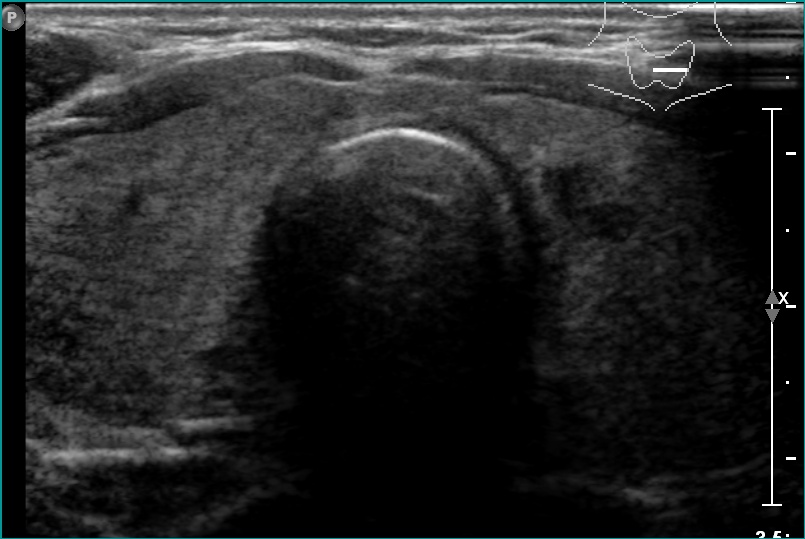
Neck ultrasound for thyroid disease.
Image 1: Grey-scale, transverse.
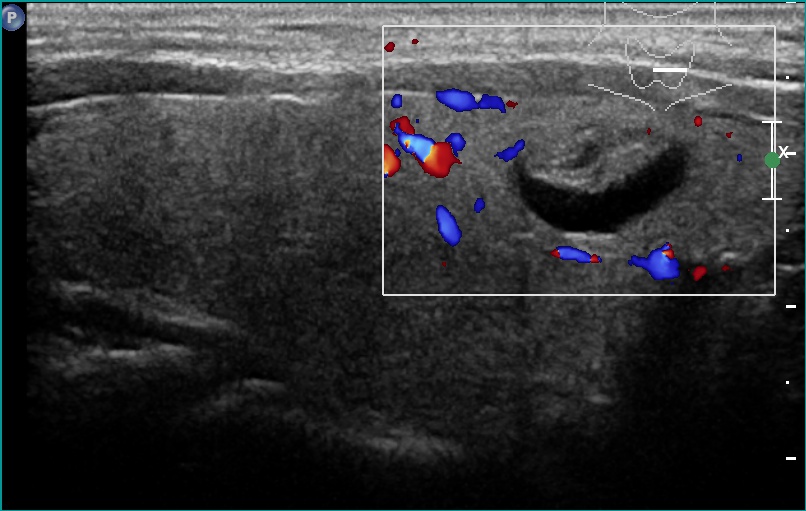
Image 2: Colour Doppler, transverse.
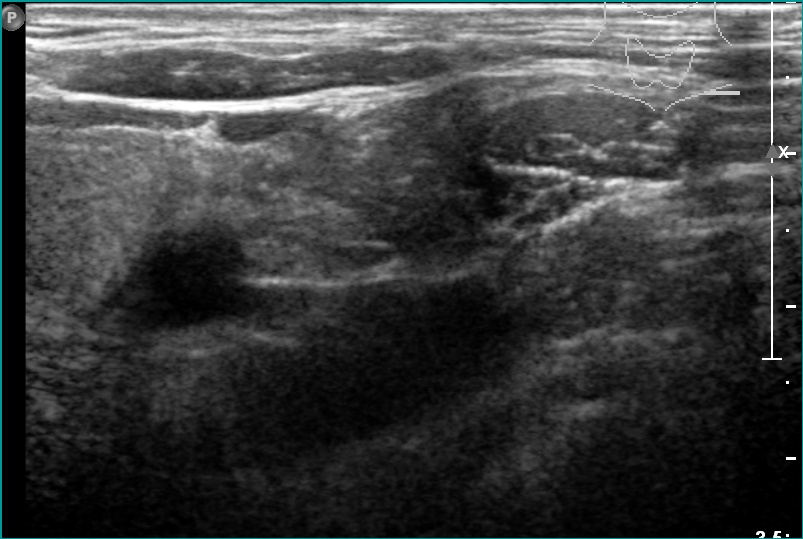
Image 3: Grey-scale.
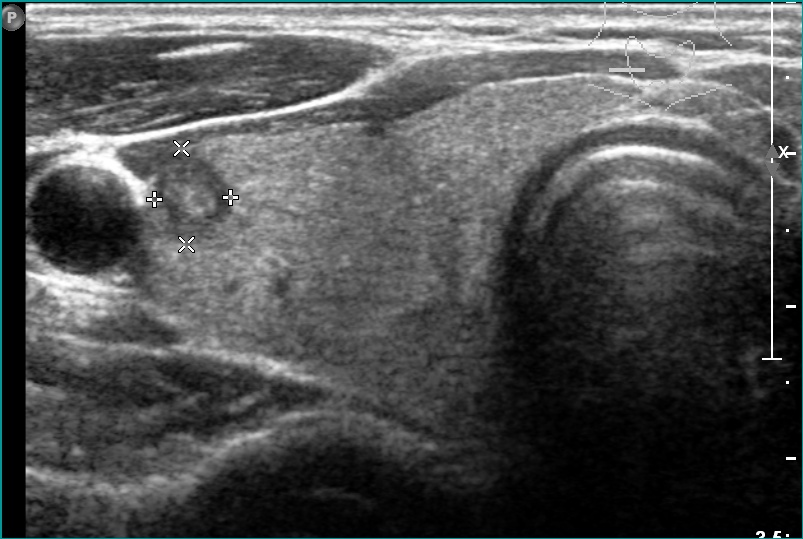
Image 4: Grey-scale, transverse, calipers placed.
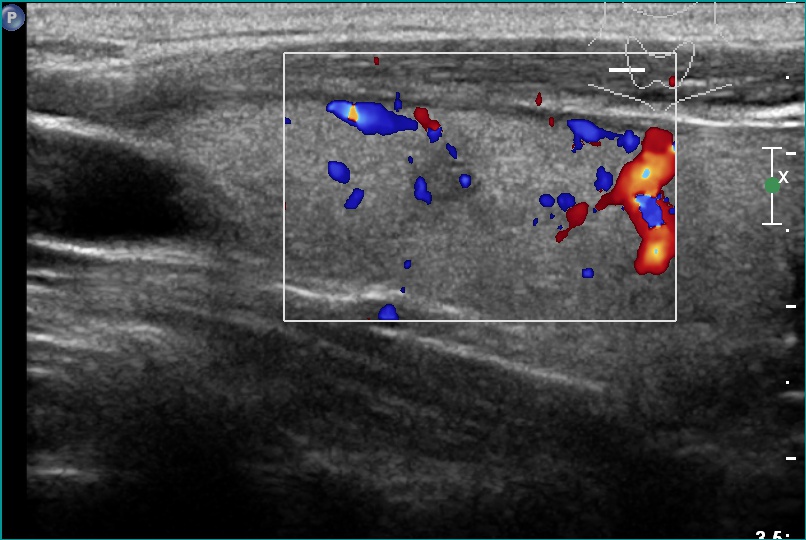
Image 5: Colour Doppler.
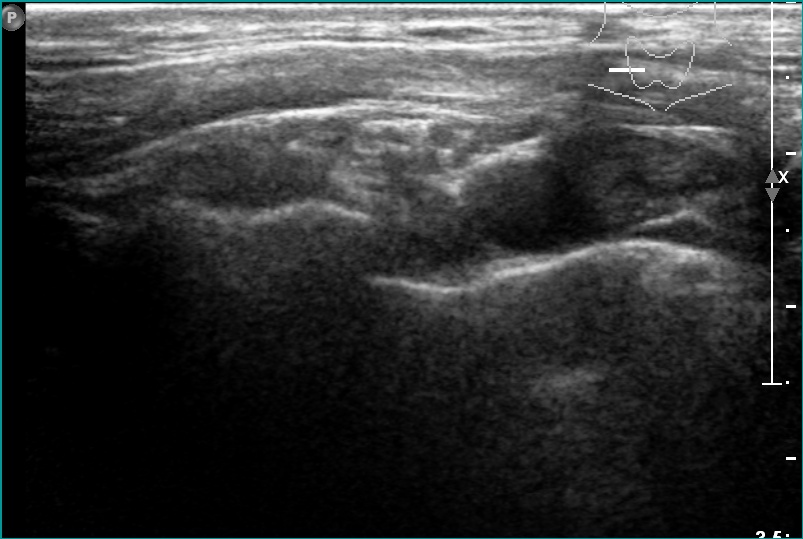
Image 6: Grey-scale, transverse.
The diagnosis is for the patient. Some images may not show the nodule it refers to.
Final histological diagnosis after thyroidectomy: malignant.